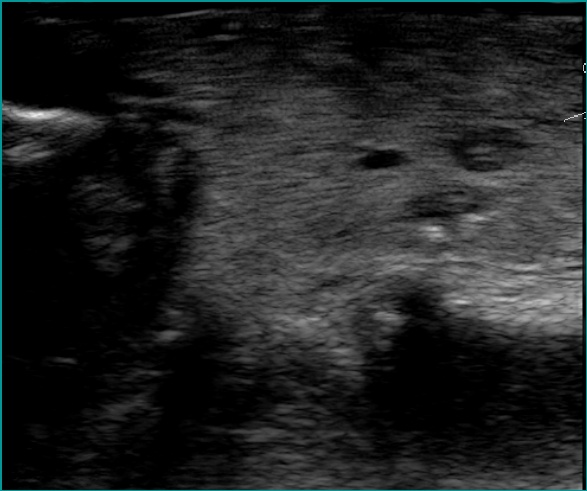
Ultrasound of the thyroid gland.
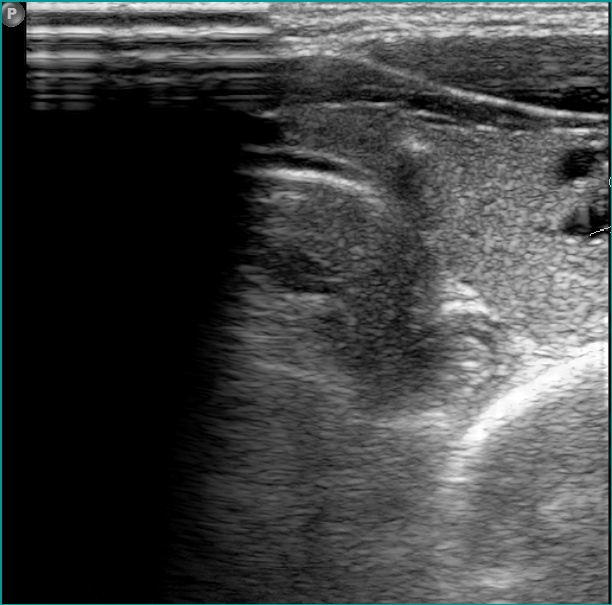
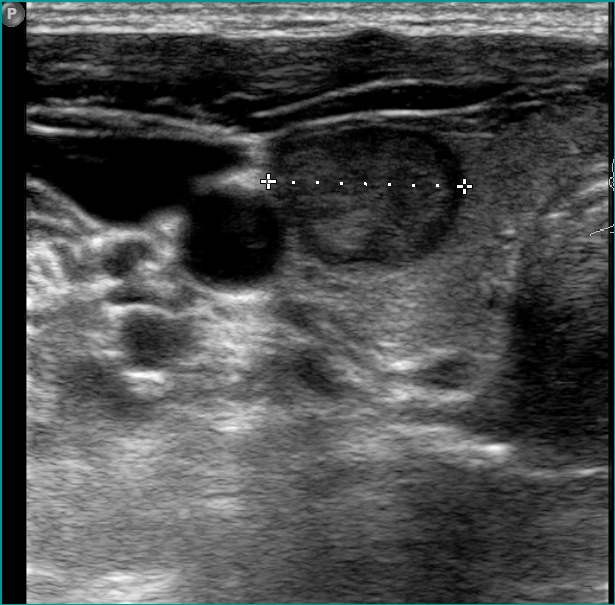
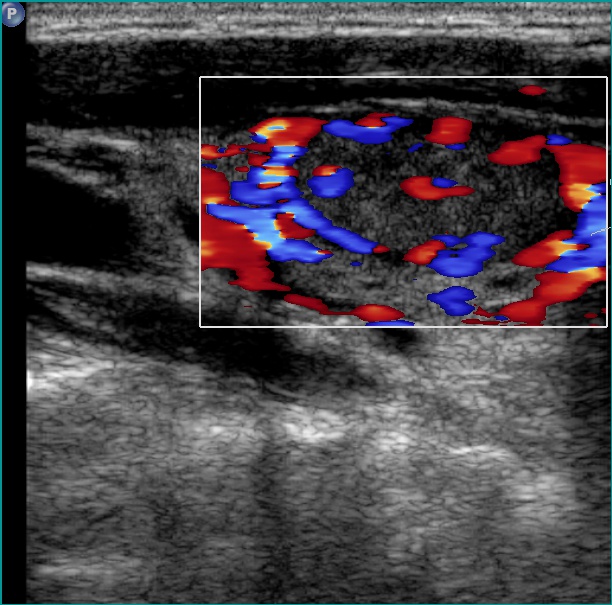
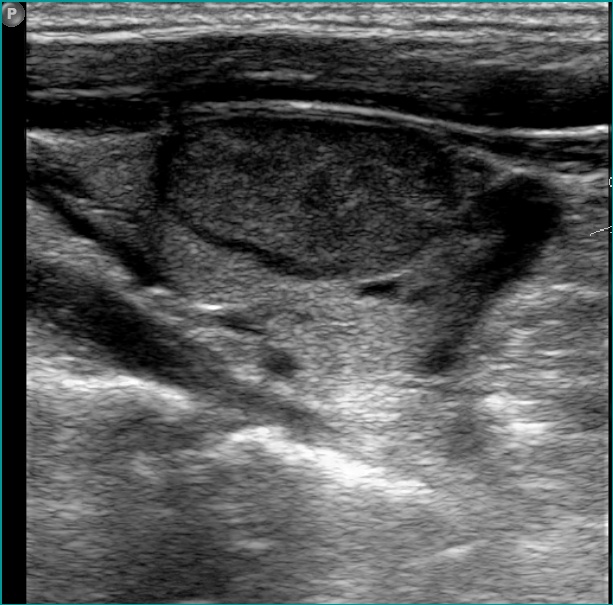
B-mode: images 1, 2, 3 and 5. Colour flow Doppler: image 4. Transverse: images 2 and 3. Calipers are placed on image 3.
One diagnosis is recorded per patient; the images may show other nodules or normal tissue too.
Histology (surgical specimen): benign.